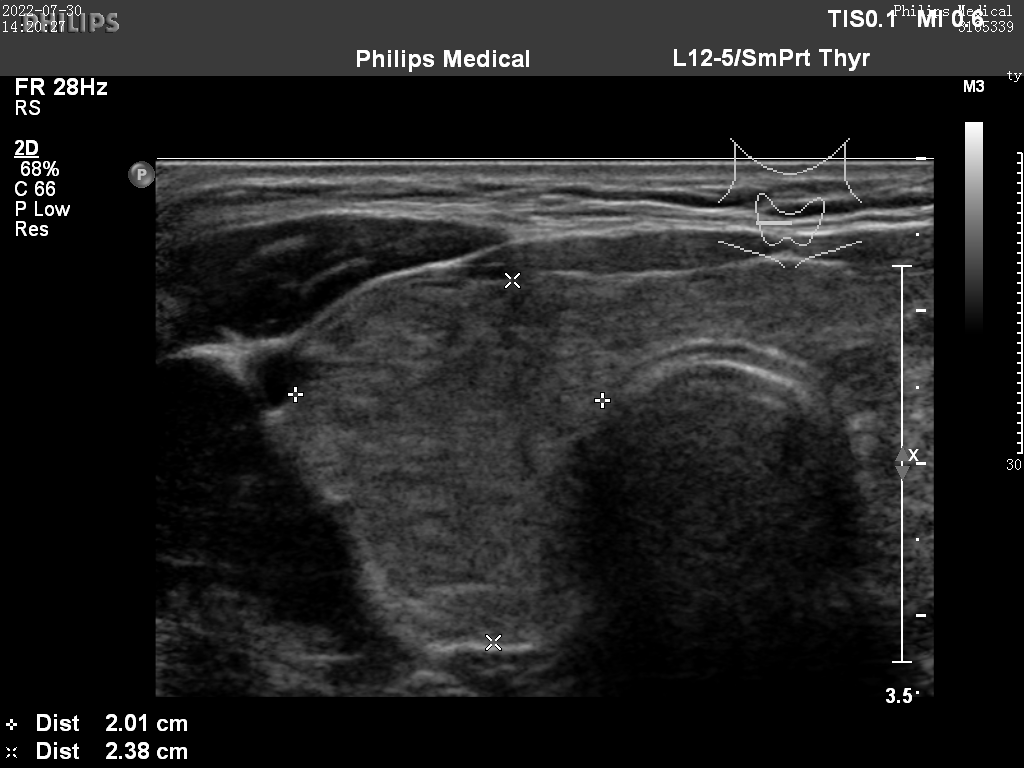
Neck ultrasound for thyroid disease.
Image 1: B-mode, transverse, with calipers.
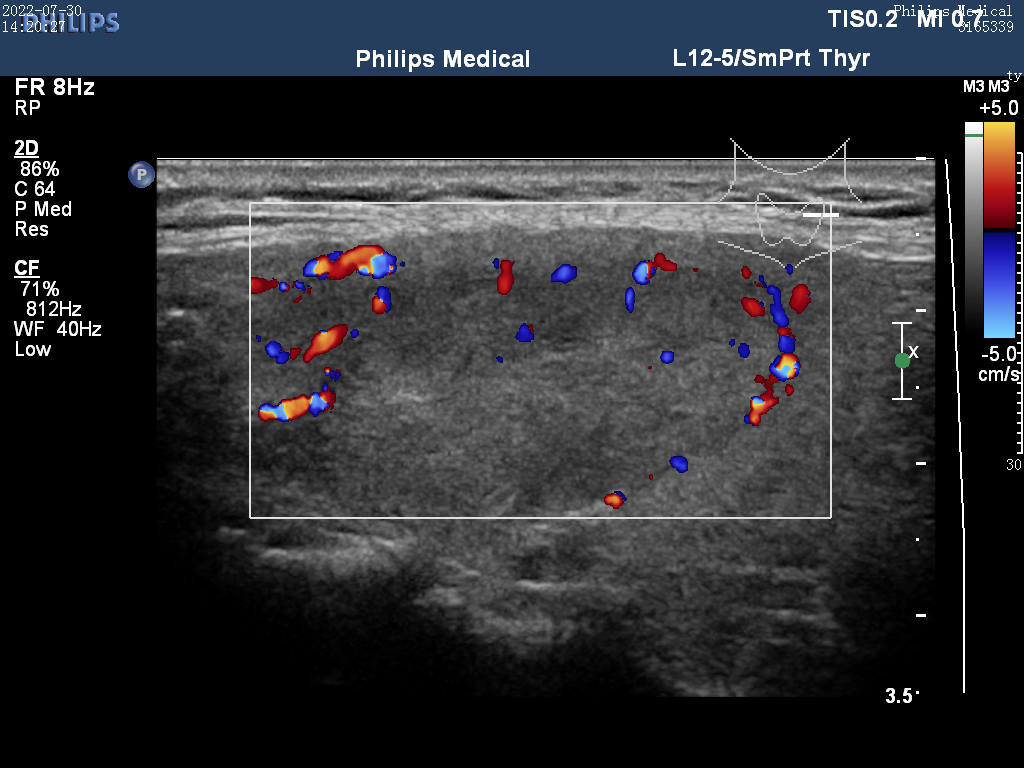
Image 2: Colour flow Doppler.
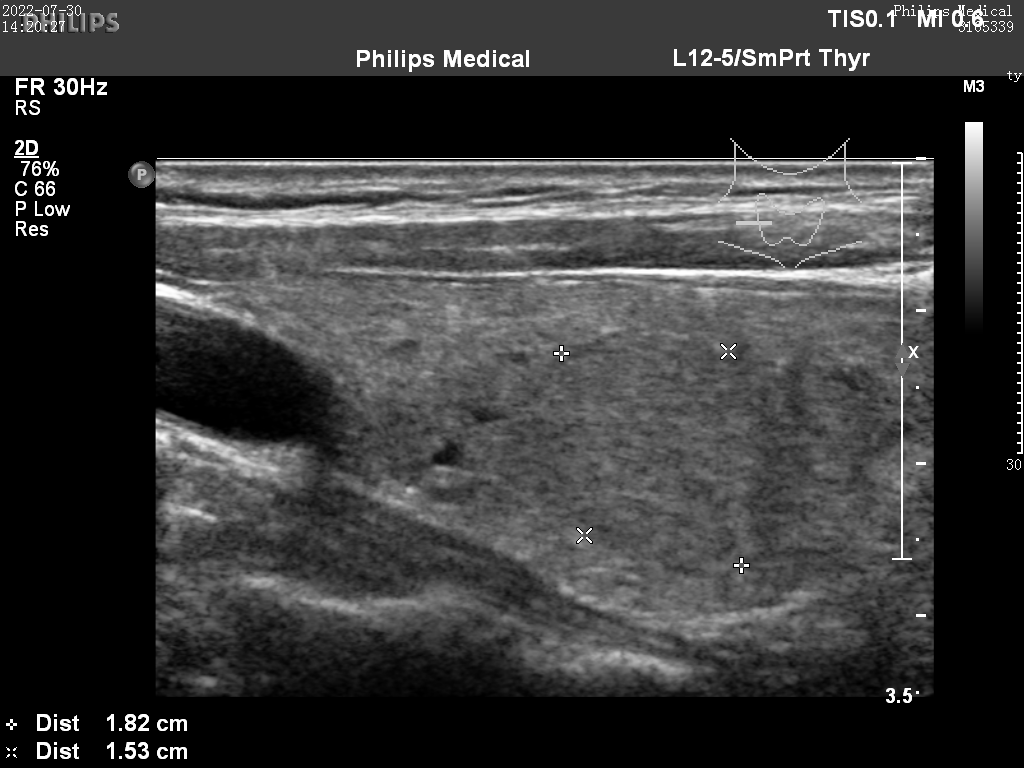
Image 3: B-mode, longitudinal, with calipers.
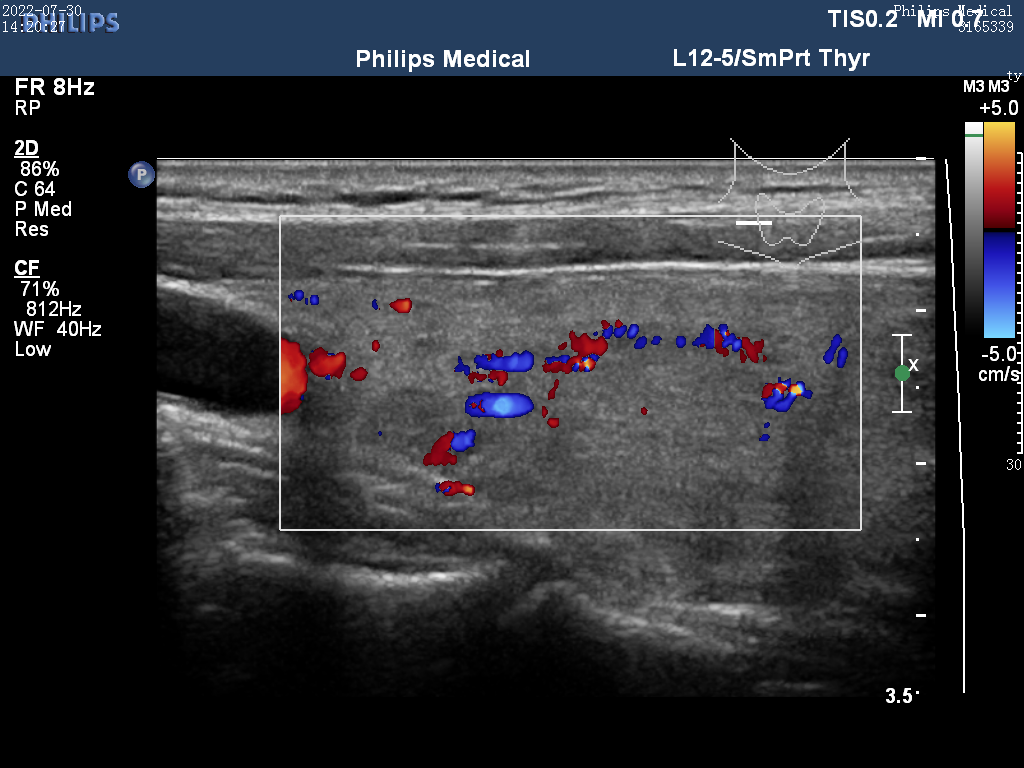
Image 4: Colour flow Doppler.
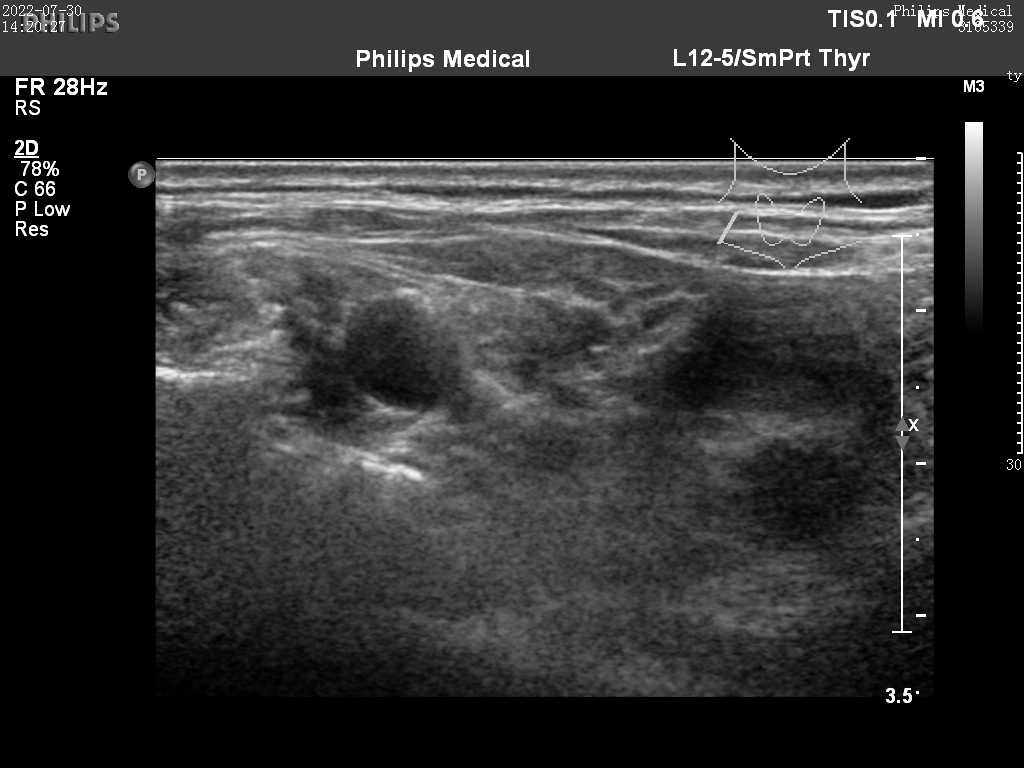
Image 5: B-mode.
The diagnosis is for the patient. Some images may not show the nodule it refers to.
Final histological diagnosis after thyroidectomy: benign.